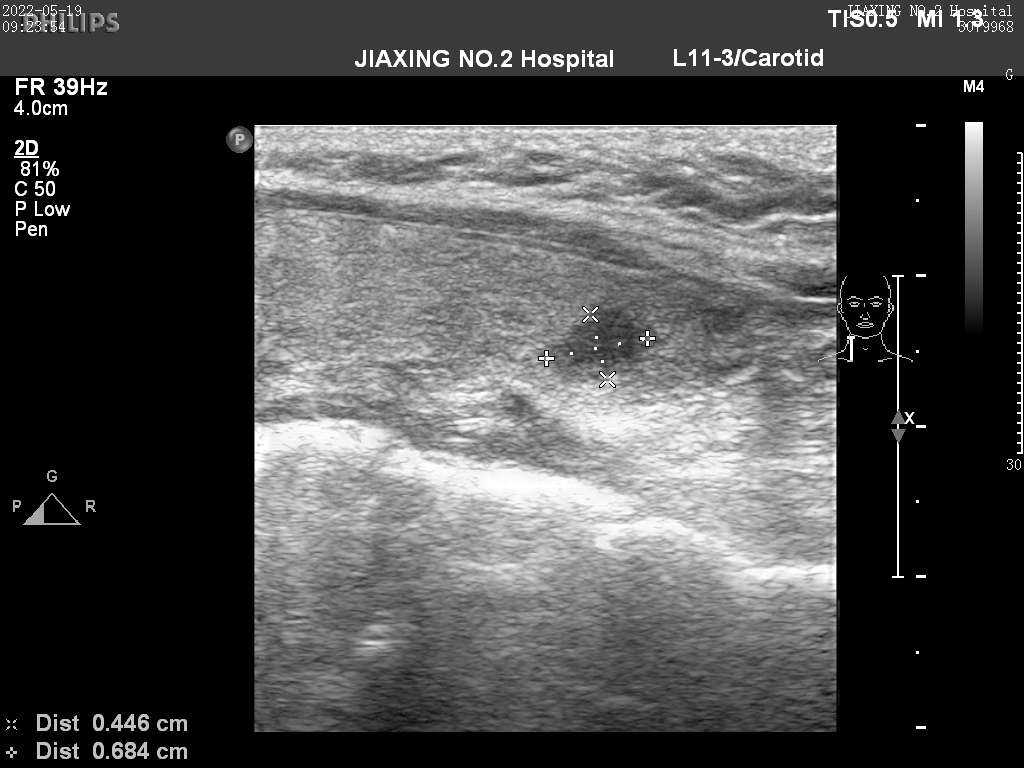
Neck ultrasound for thyroid disease.
Image 1: B-mode, longitudinal, calipers placed.
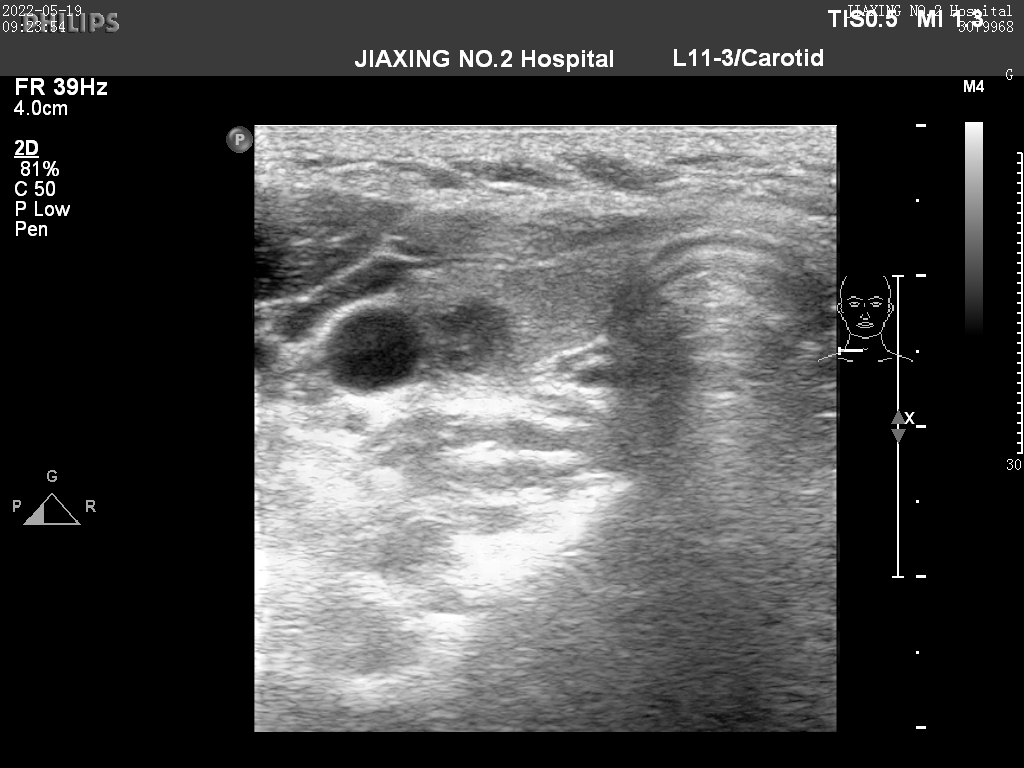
Image 2: B-mode.
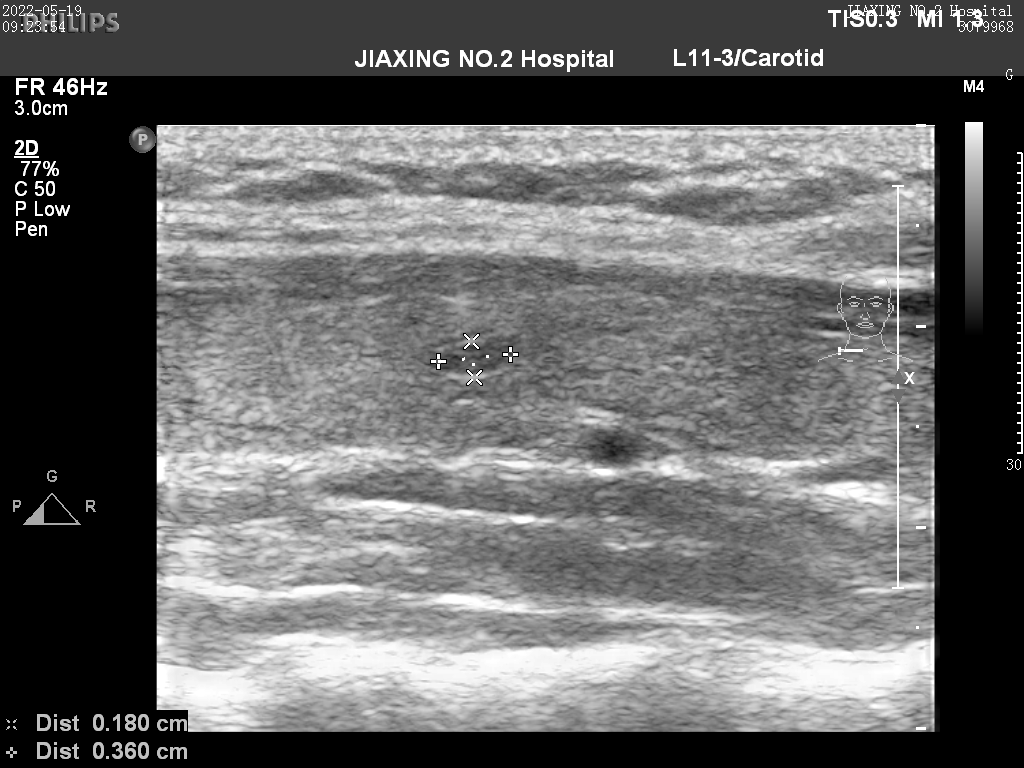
Image 3: B-mode, calipers placed.
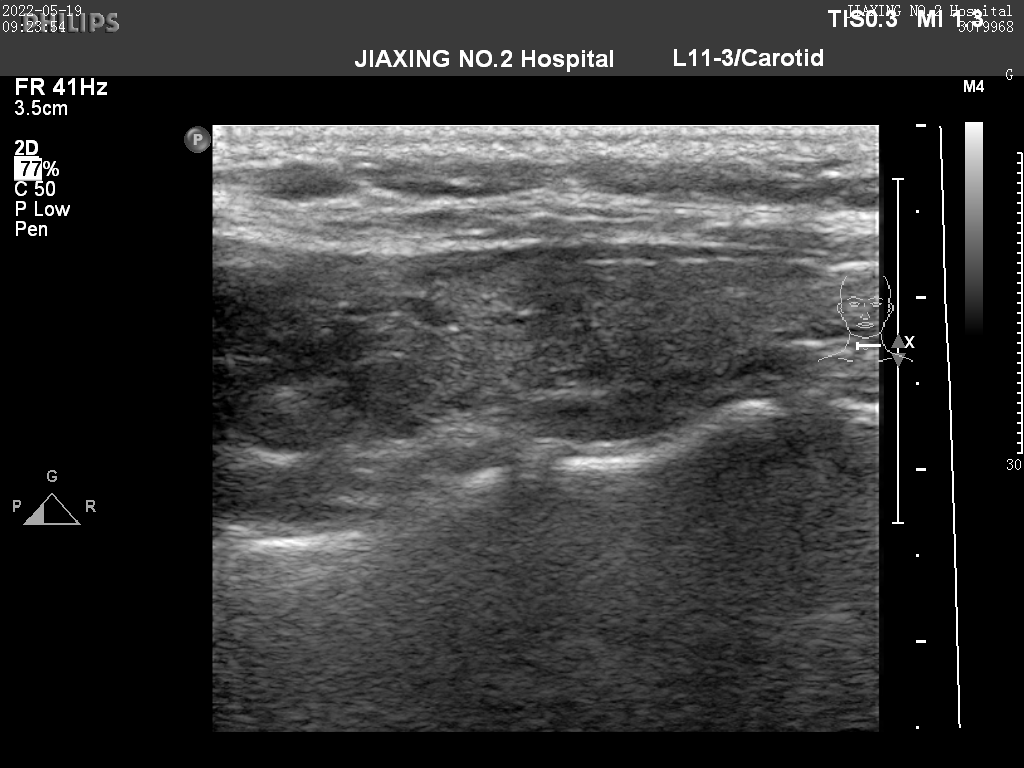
Image 4: B-mode, longitudinal.
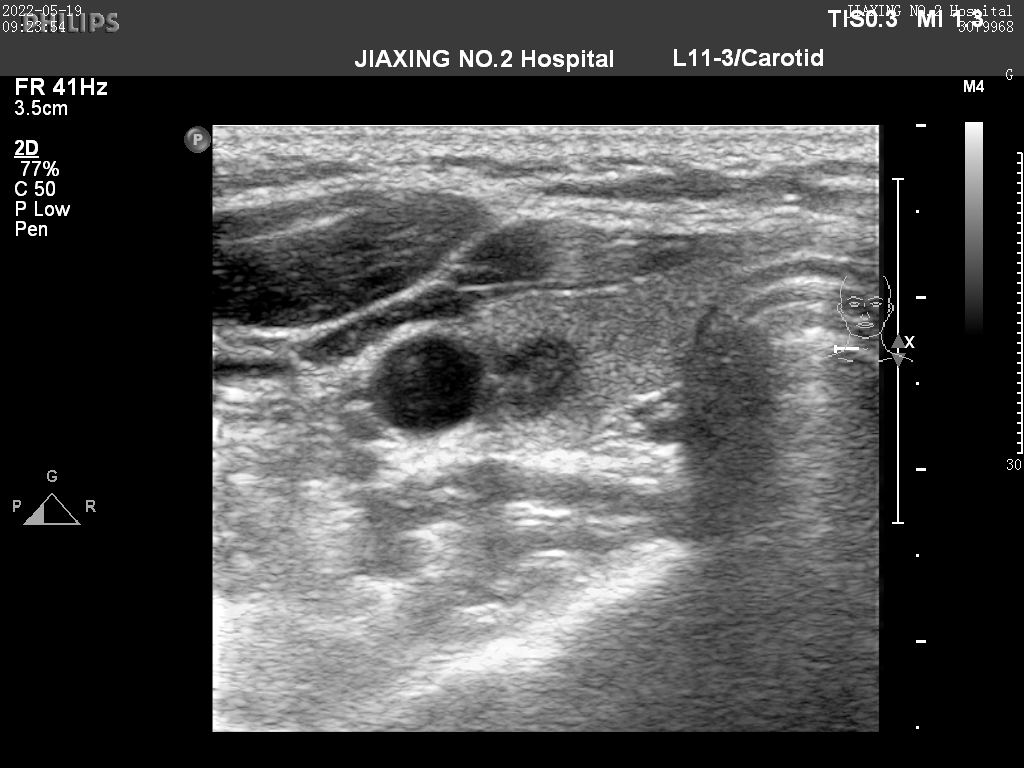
Image 5: B-mode.
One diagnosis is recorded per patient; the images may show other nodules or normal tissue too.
Pathology outcome: benign.